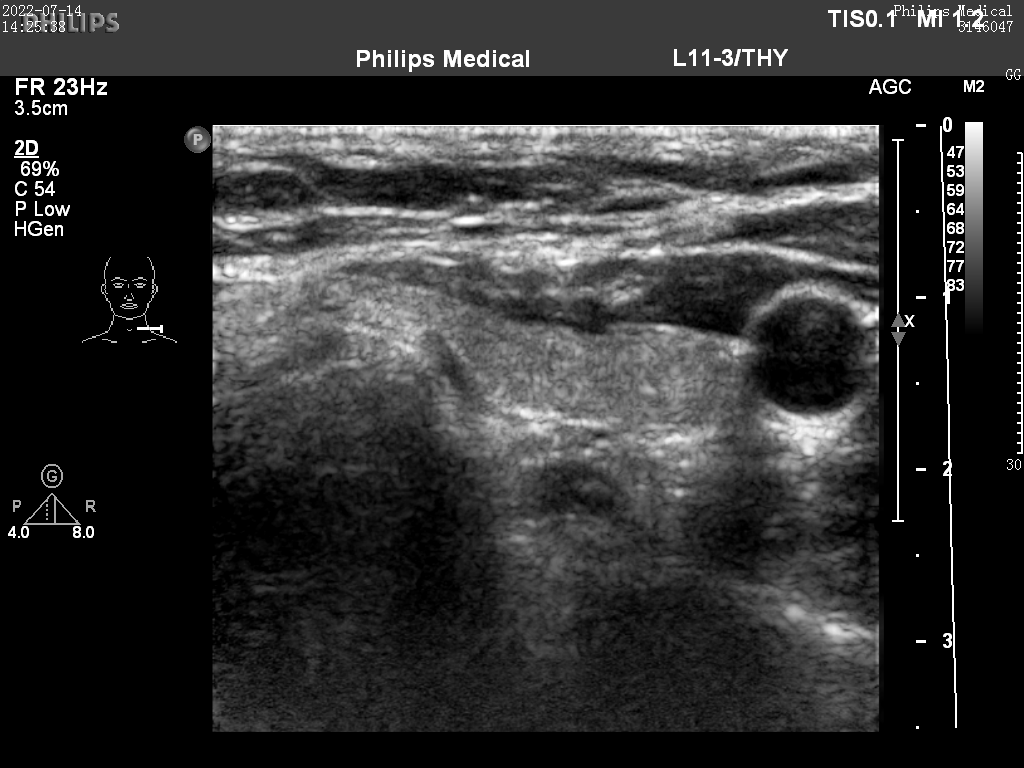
Ultrasound of the thyroid gland.
Image 1: B-mode, transverse.
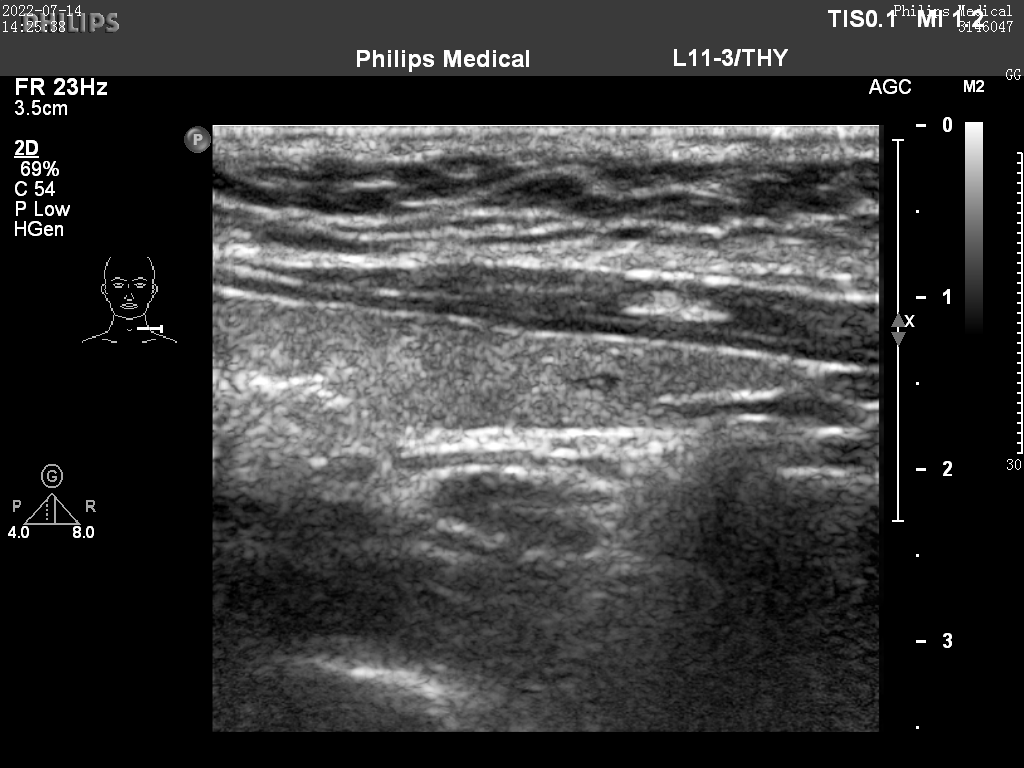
Image 2: B-mode, longitudinal.
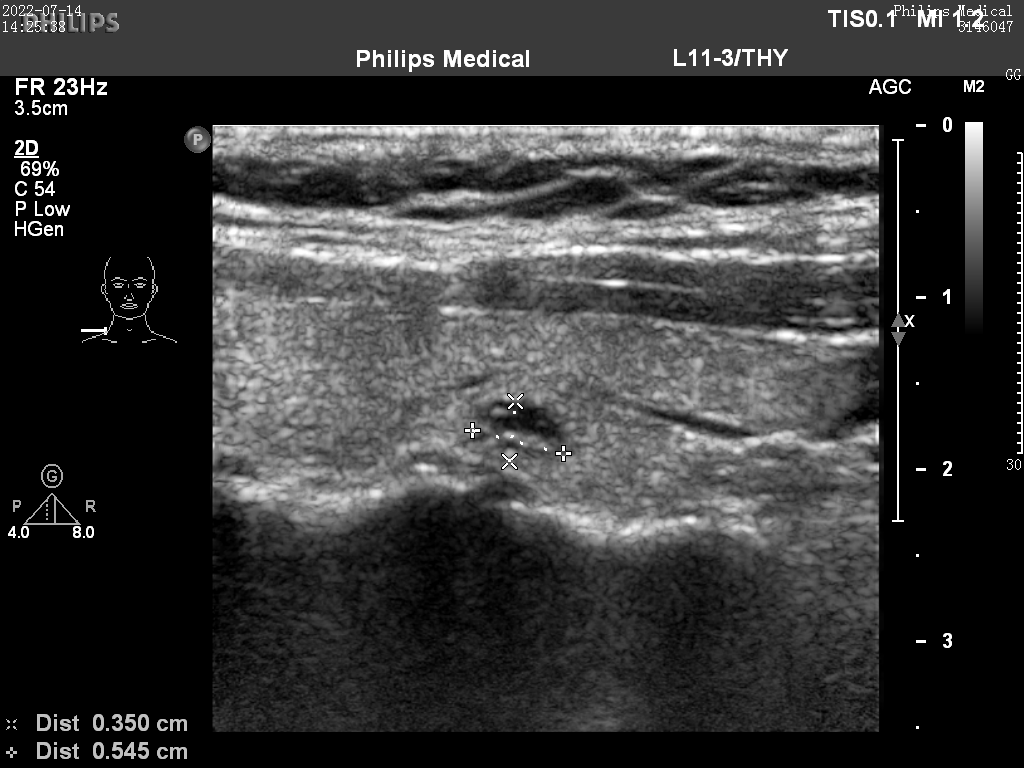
Image 3: B-mode, with calipers.
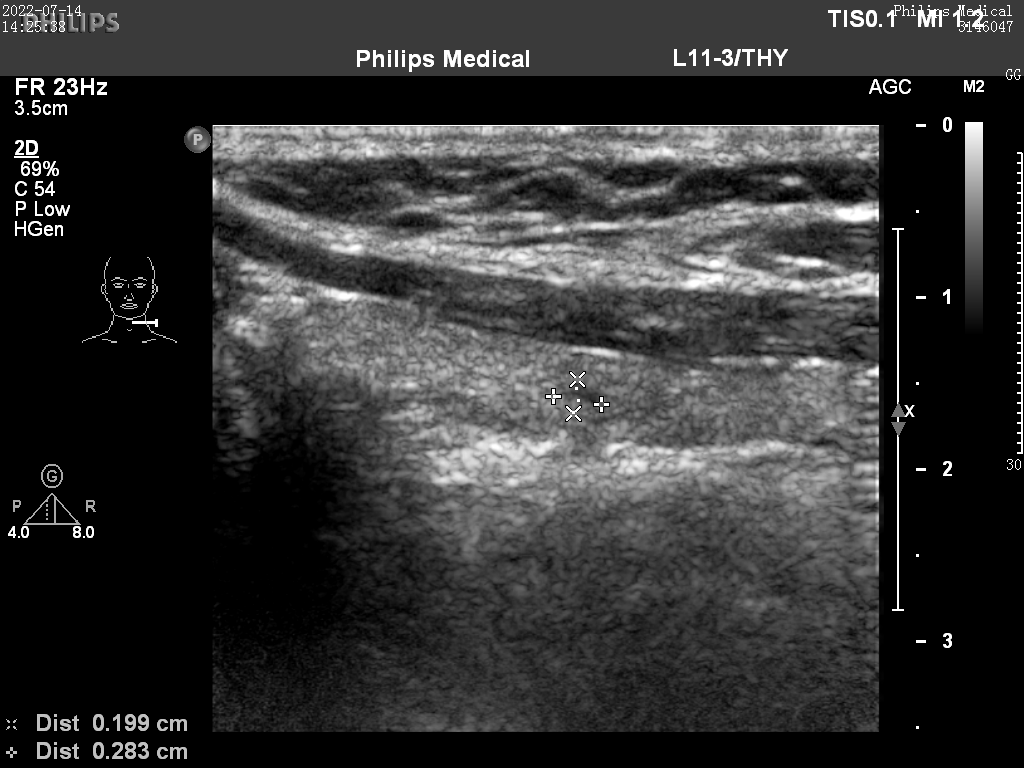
Image 4: B-mode, with calipers.
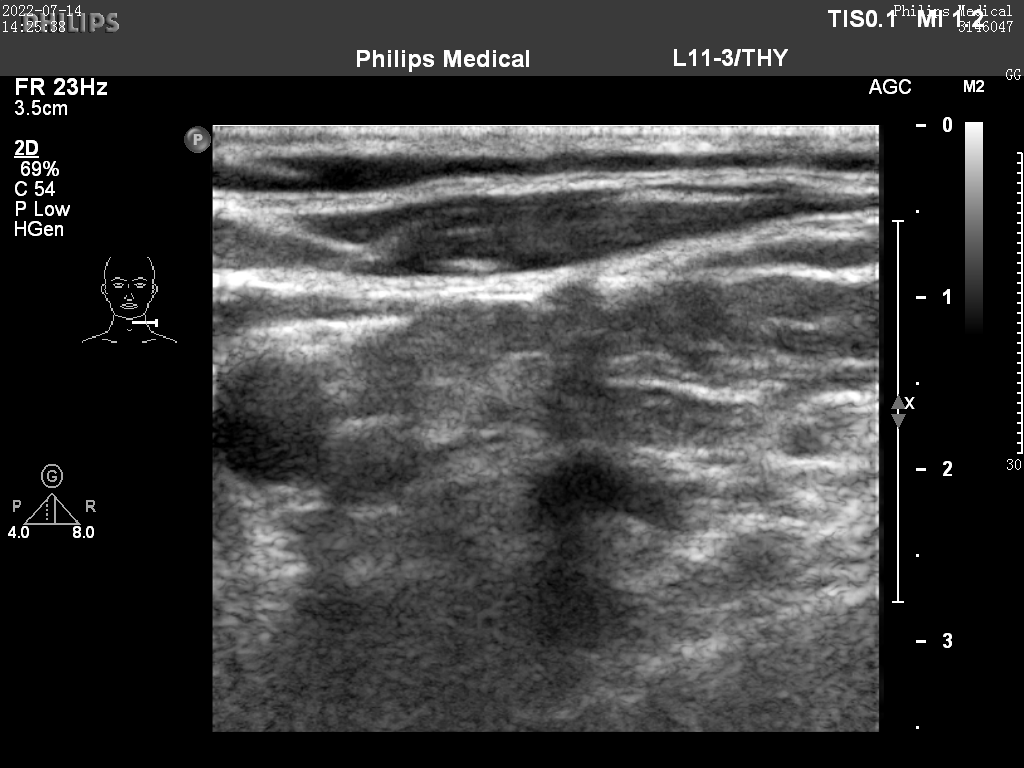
Image 5: B-mode.
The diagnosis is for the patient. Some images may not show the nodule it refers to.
Final histological diagnosis after thyroidectomy: malignant.